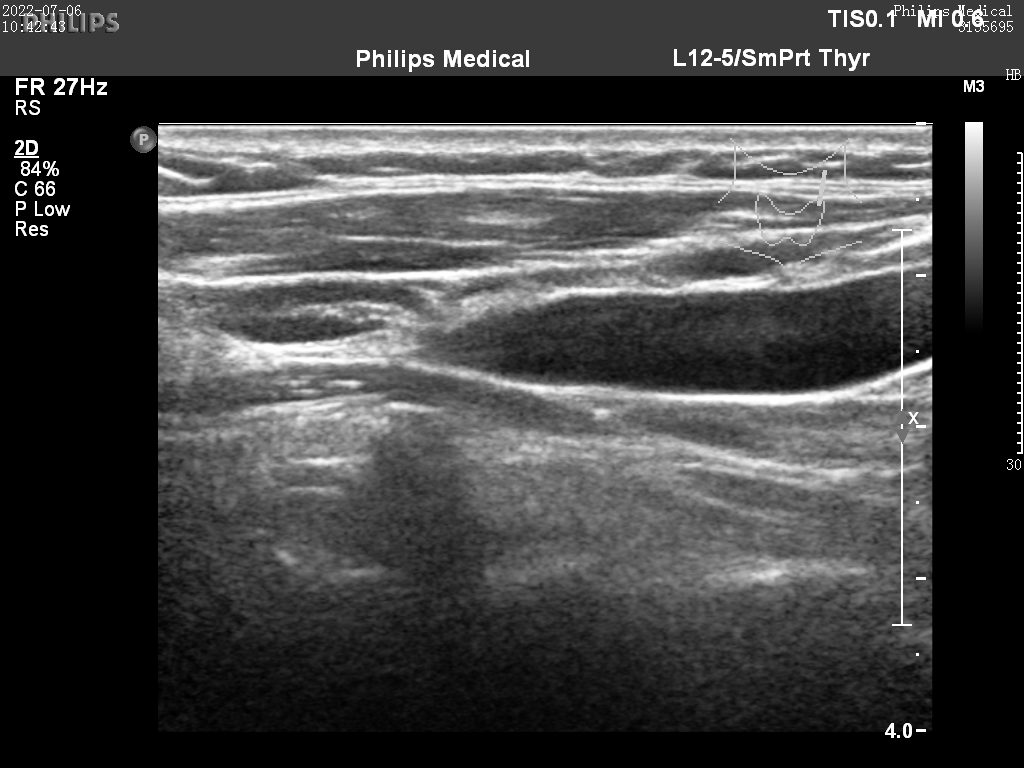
Thyroid and neck sonography.
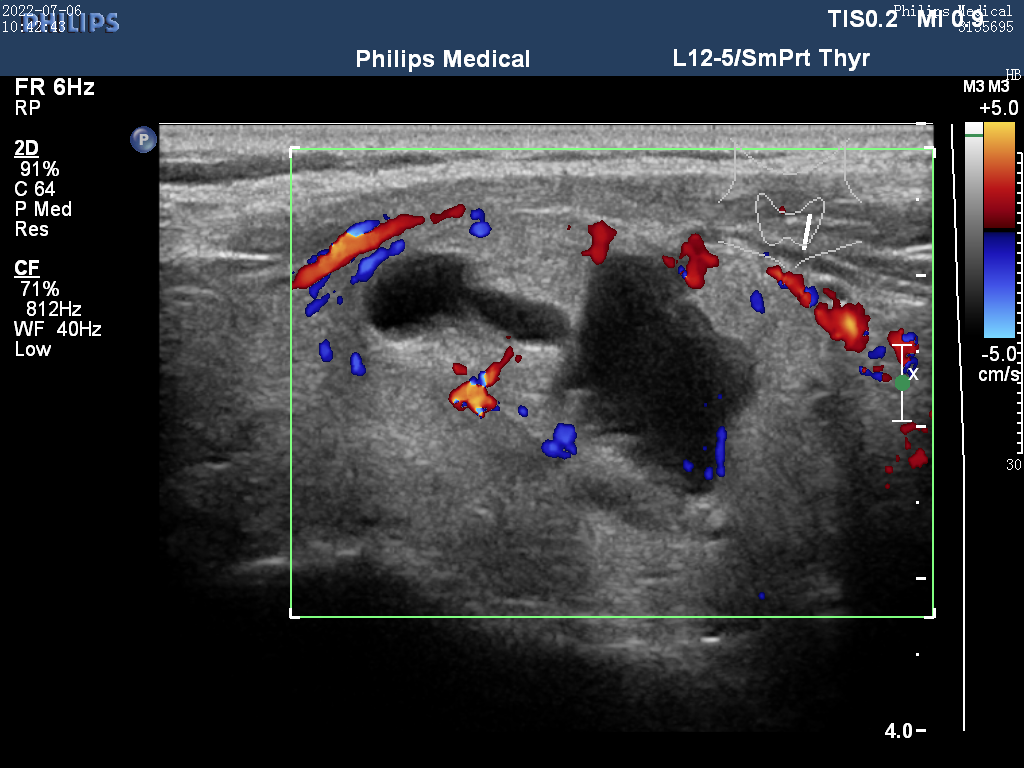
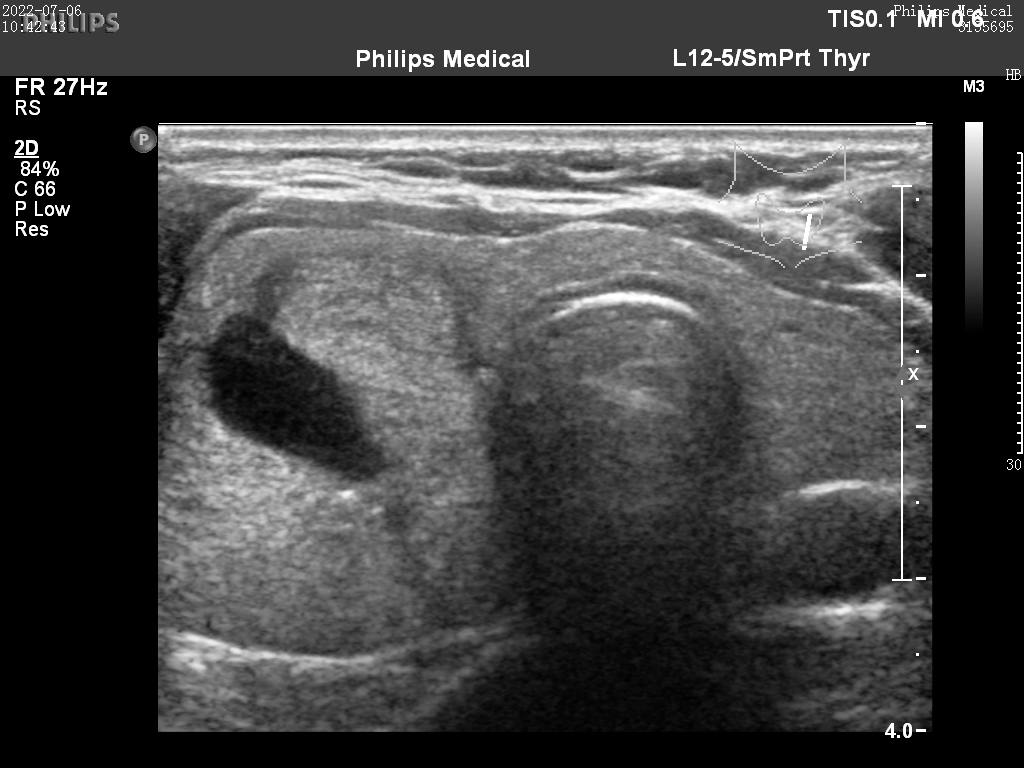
B-mode: images 1 and 3. Colour Doppler: image 2. Longitudinal: image 2. No calipers are shown.
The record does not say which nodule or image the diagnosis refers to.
Pathology outcome: benign.